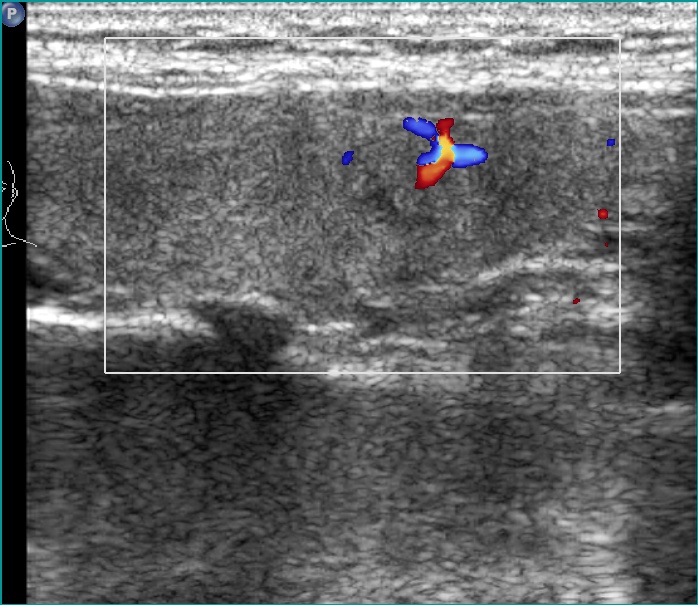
Thyroid sonography.
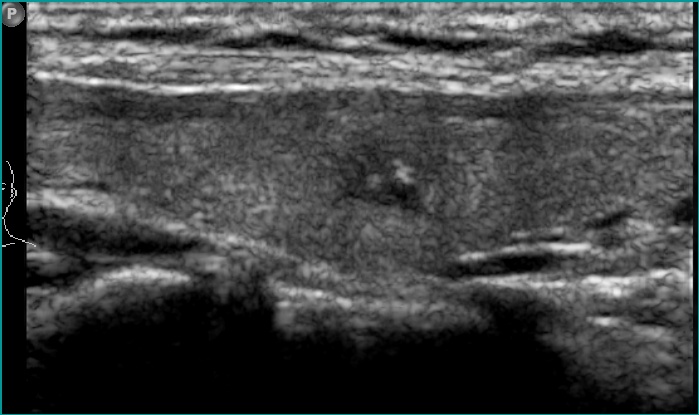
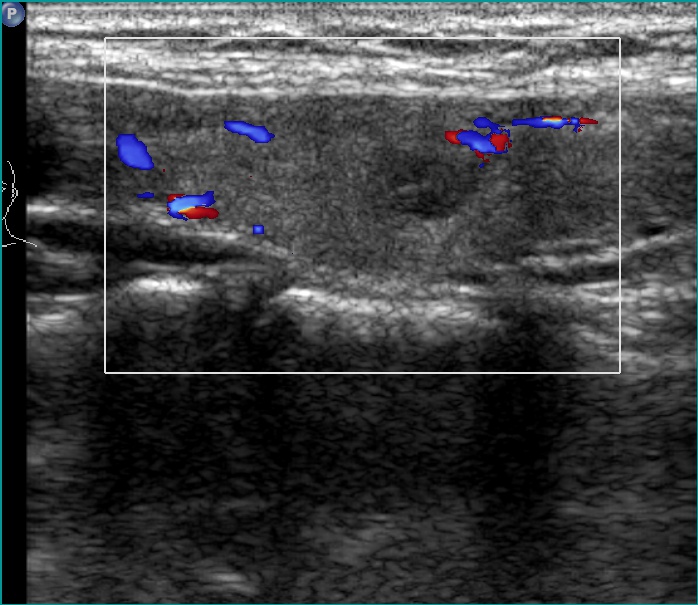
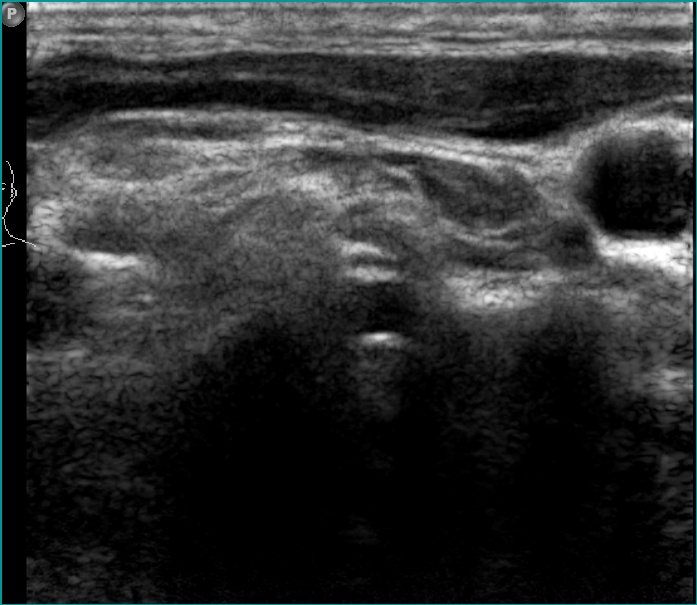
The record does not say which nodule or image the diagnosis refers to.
{"images": [{"image": 1, "mode": "colour Doppler", "plane": "longitudinal", "calipers": false}, {"image": 2, "mode": "B-mode", "plane": "longitudinal", "calipers": false}, {"image": 3, "mode": "colour Doppler", "plane": "longitudinal", "calipers": false}, {"image": 4, "mode": "B-mode", "plane": null, "calipers": false}], "surgical_pathology": "malignant"}